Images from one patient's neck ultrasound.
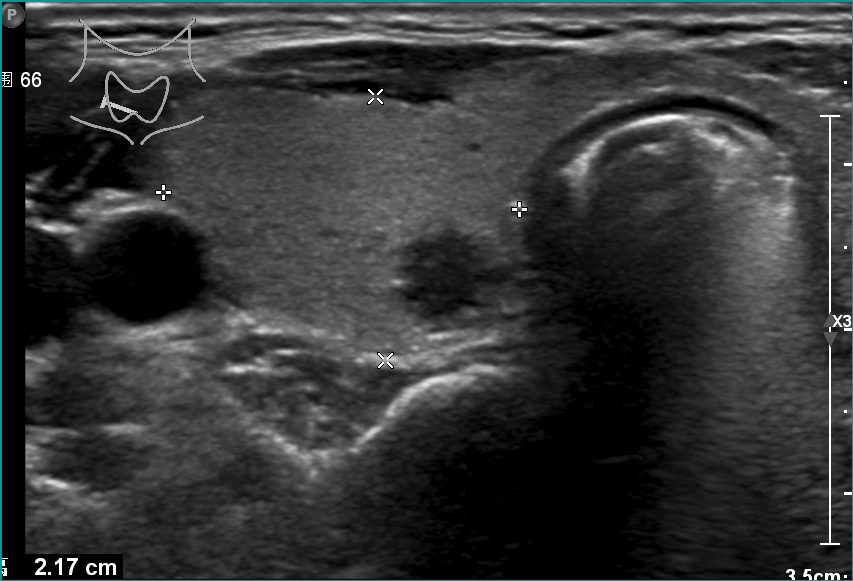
Image 1: B-mode, transverse, calipers placed.
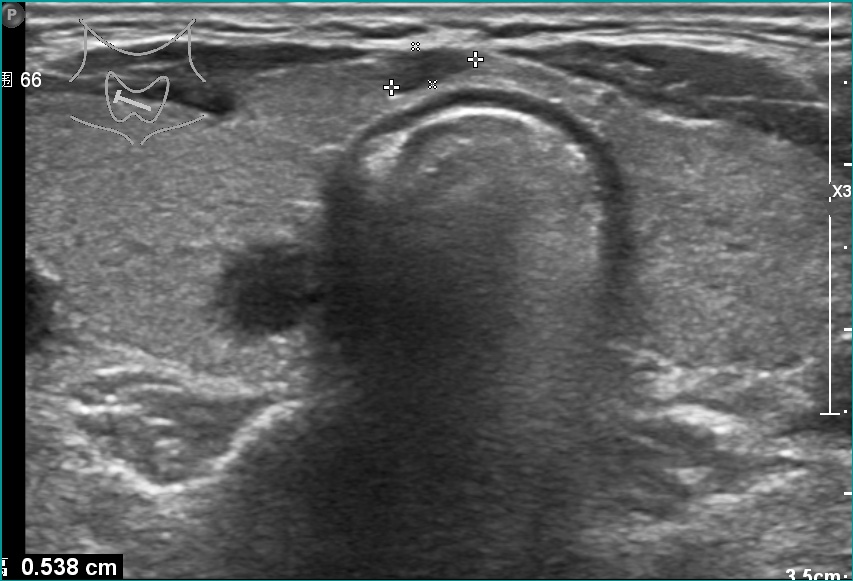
Image 2: B-mode, transverse, calipers placed.
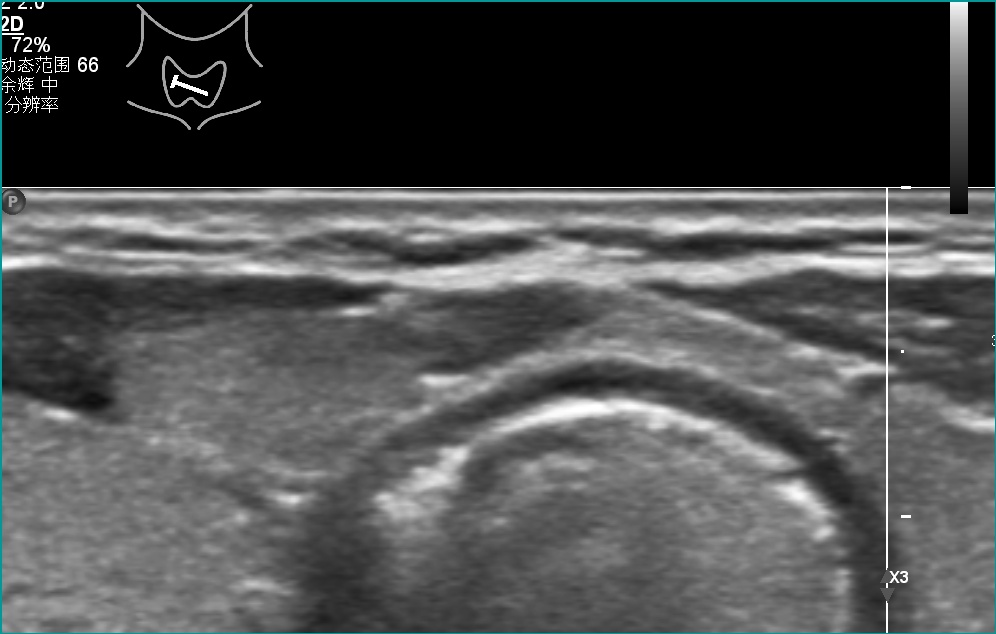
Image 3: B-mode, transverse.
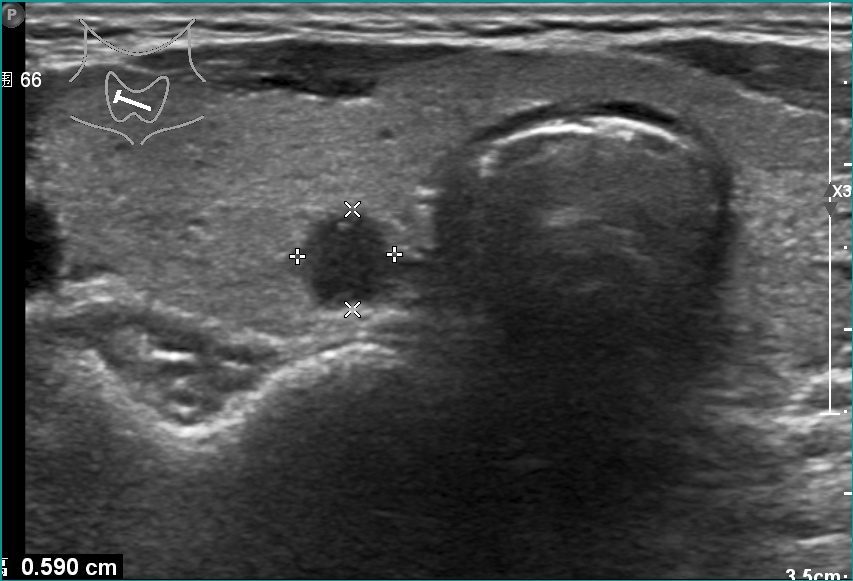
Image 4: B-mode, transverse, calipers placed.
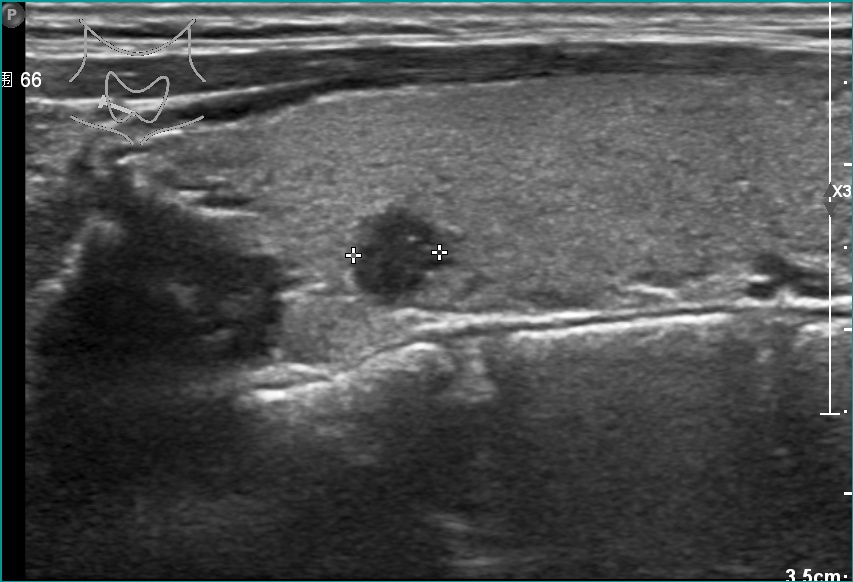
Image 5: B-mode, longitudinal, calipers placed.
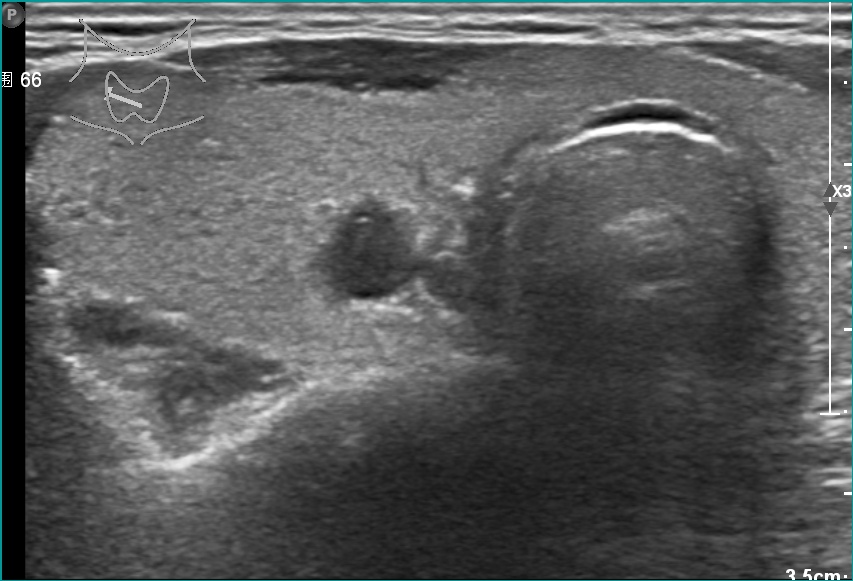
Image 6: B-mode, transverse.
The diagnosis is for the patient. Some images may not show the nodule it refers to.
The patient had thyroid surgery, and histology showed a malignant tumour.